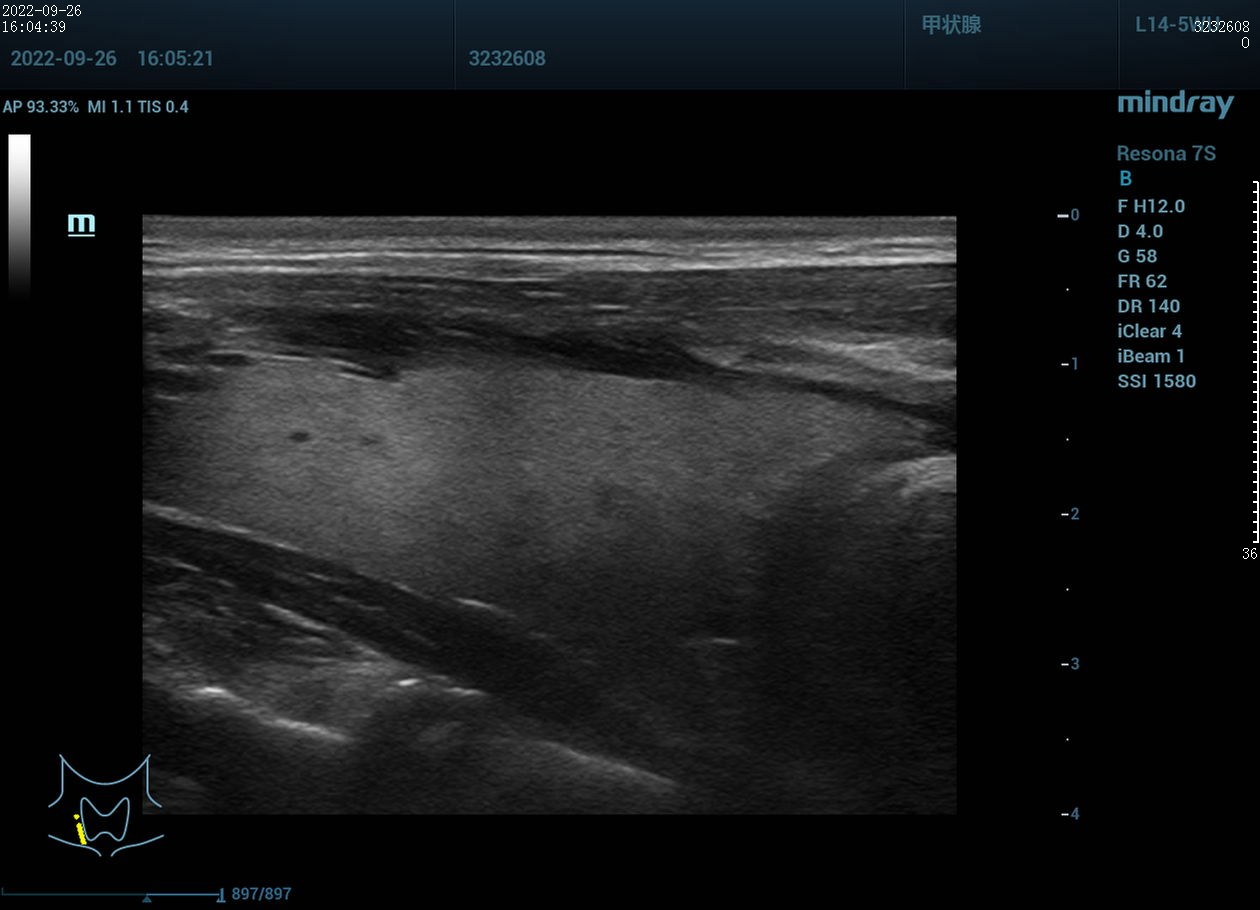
Ultrasound of the thyroid and neck.
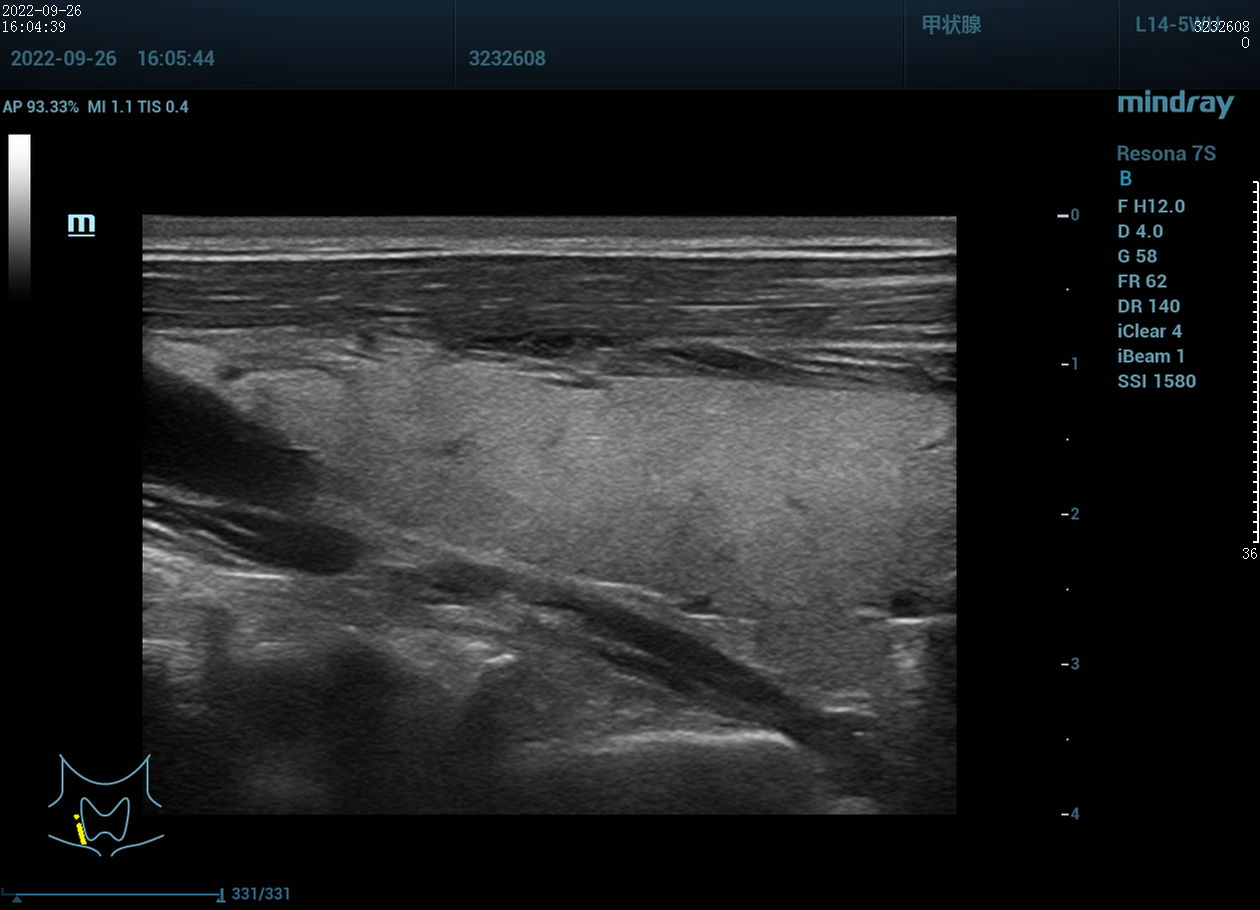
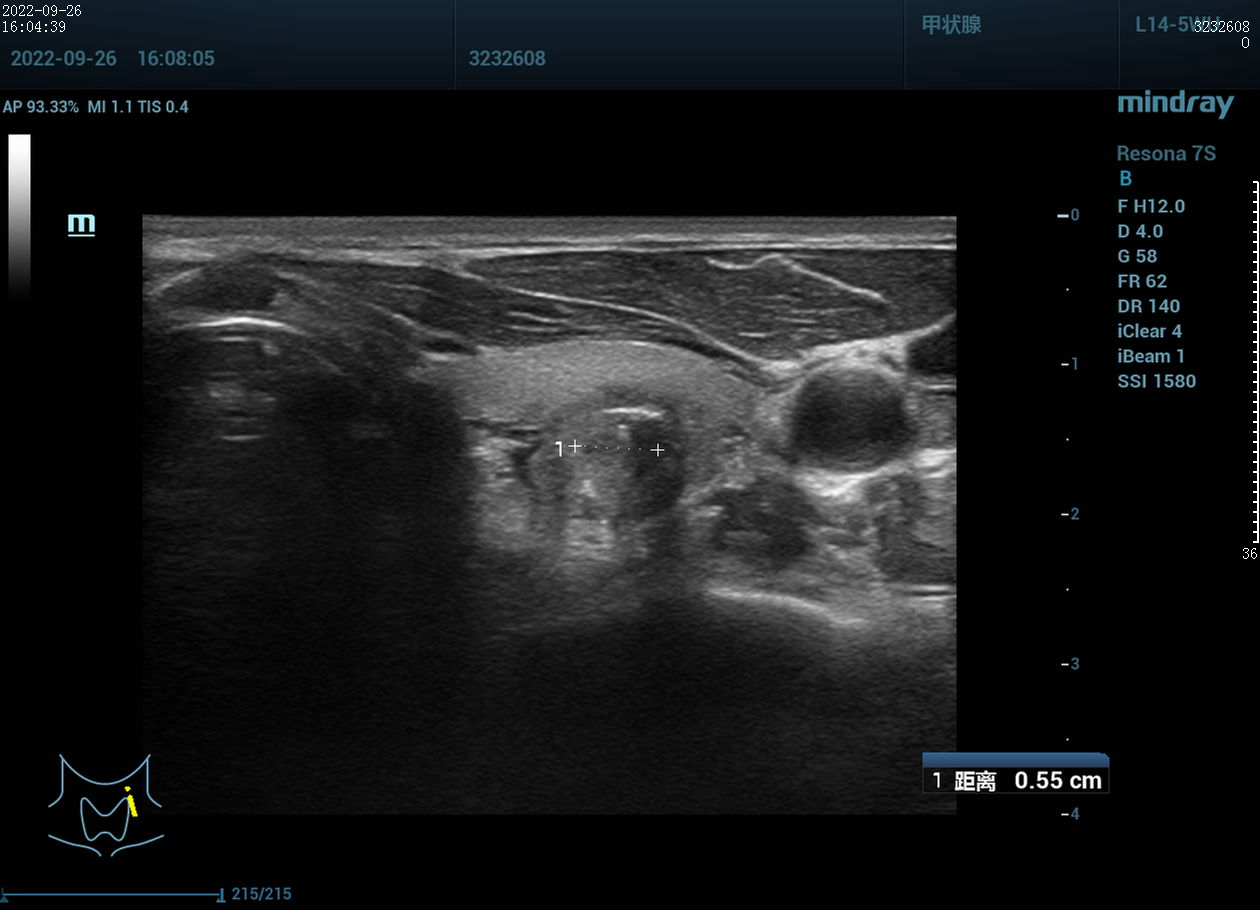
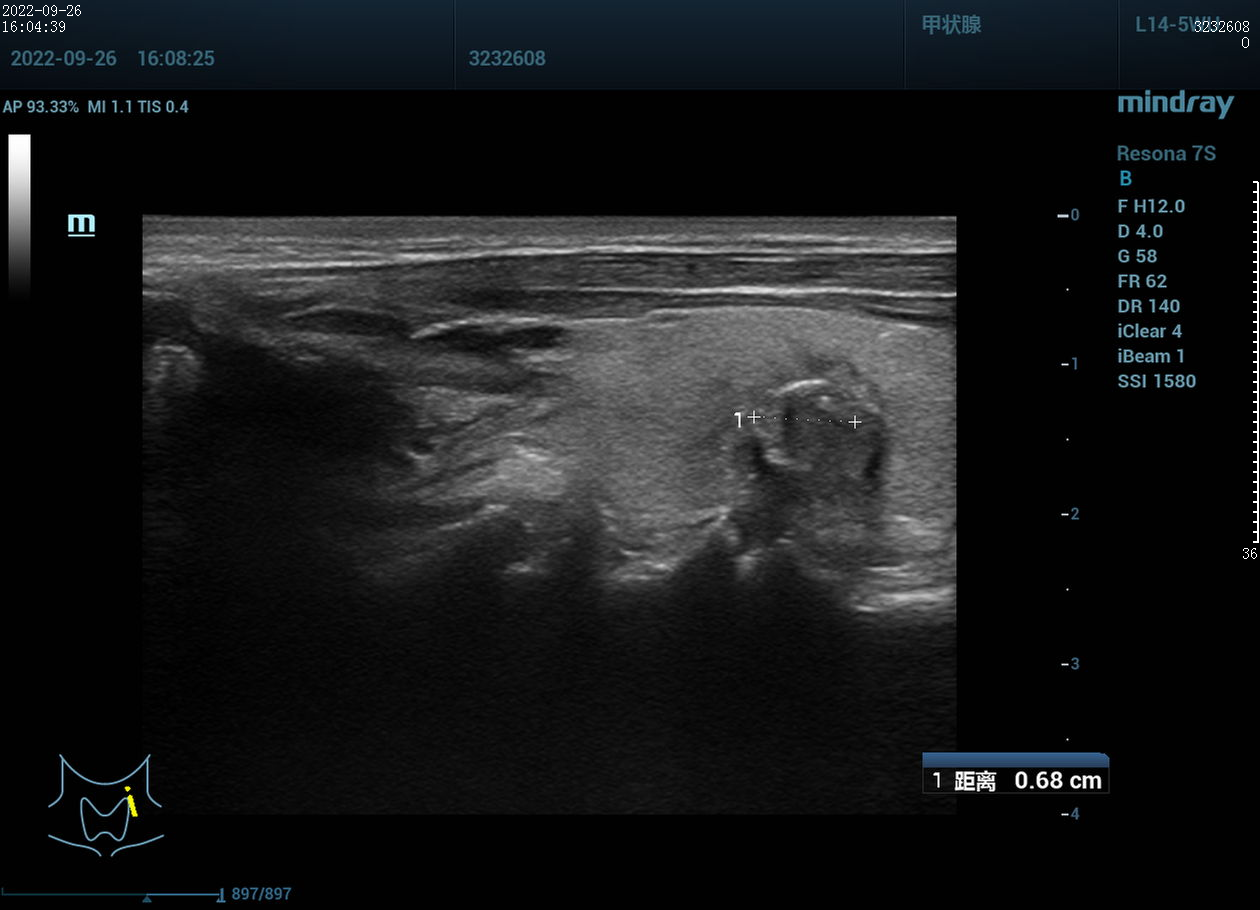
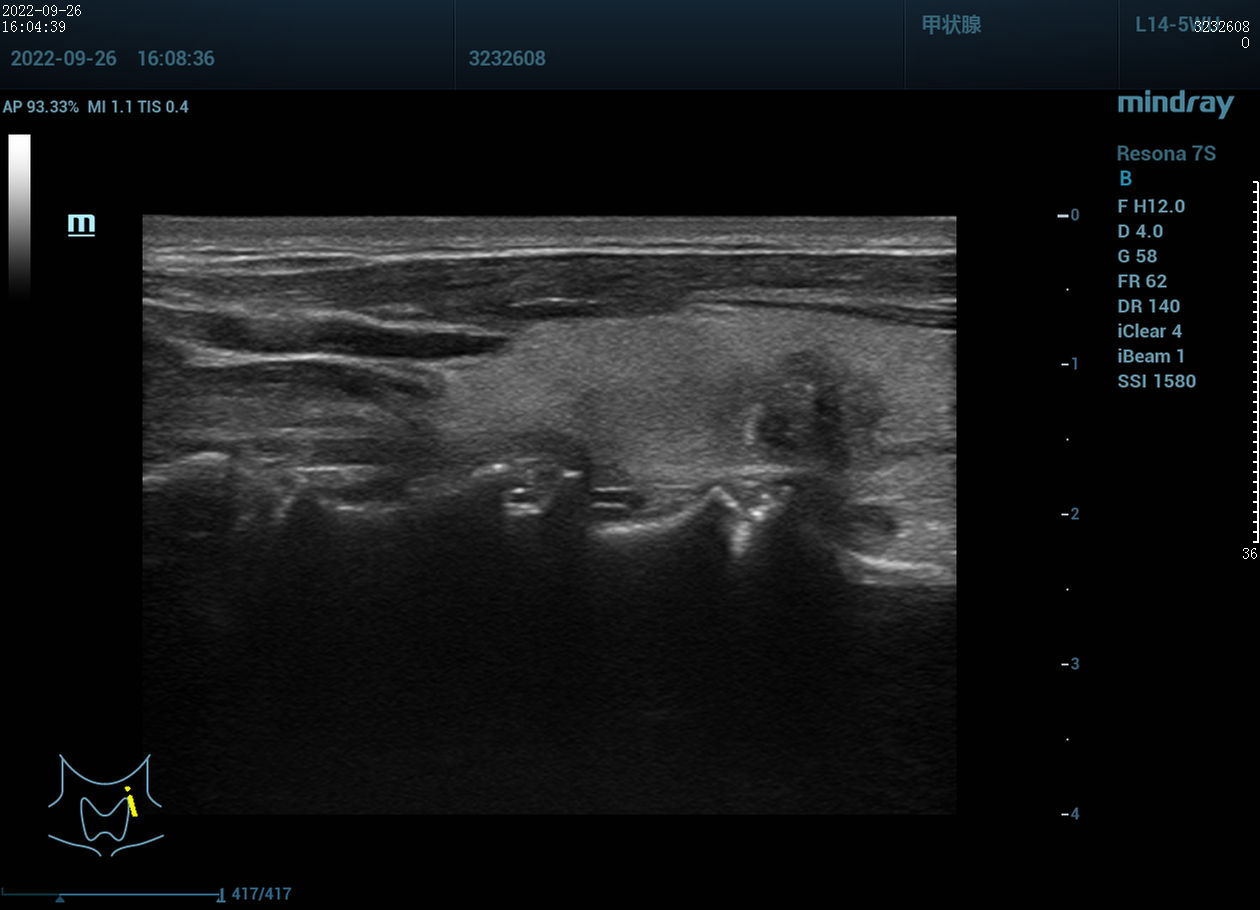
B-mode: all images. Longitudinal: images 1, 2, 4 and 5. Calipers are placed on images 3 and 4.
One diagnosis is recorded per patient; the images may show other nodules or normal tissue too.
Surgical histology: malignant.